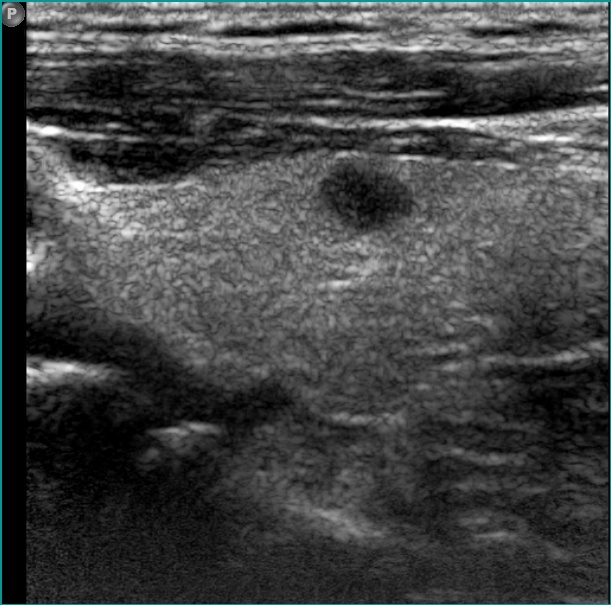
Ultrasound of the thyroid gland.
Image 1: B-mode.
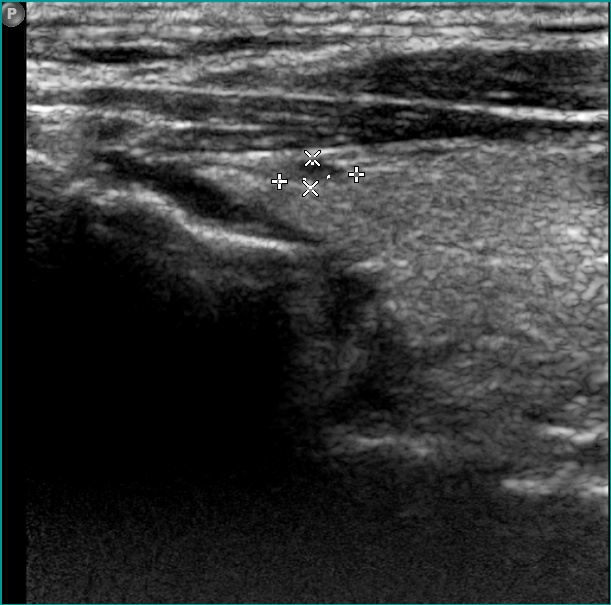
Image 2: B-mode, calipers placed.
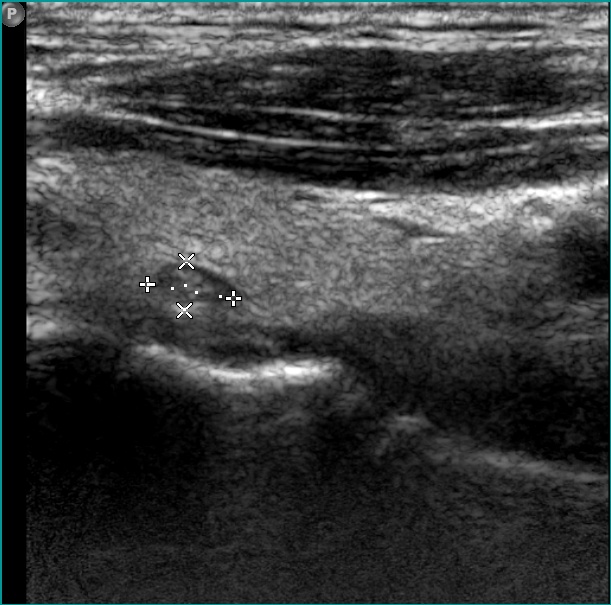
Image 3: B-mode, calipers placed.
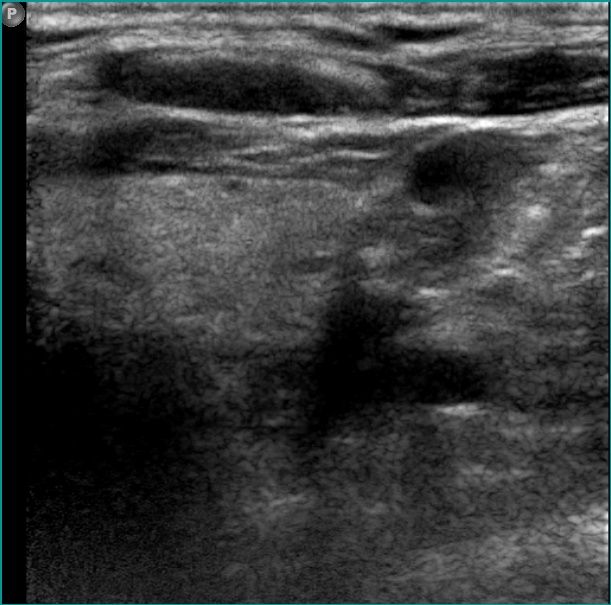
Image 4: B-mode.
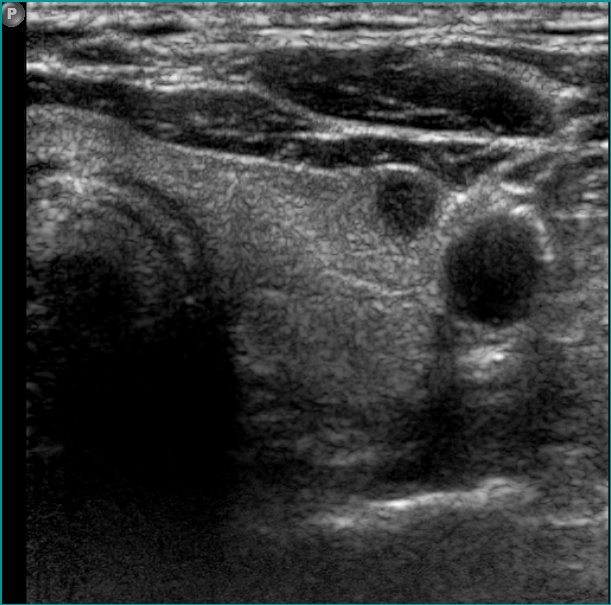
Image 5: B-mode, transverse.
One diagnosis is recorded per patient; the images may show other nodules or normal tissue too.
Postoperative pathology: benign.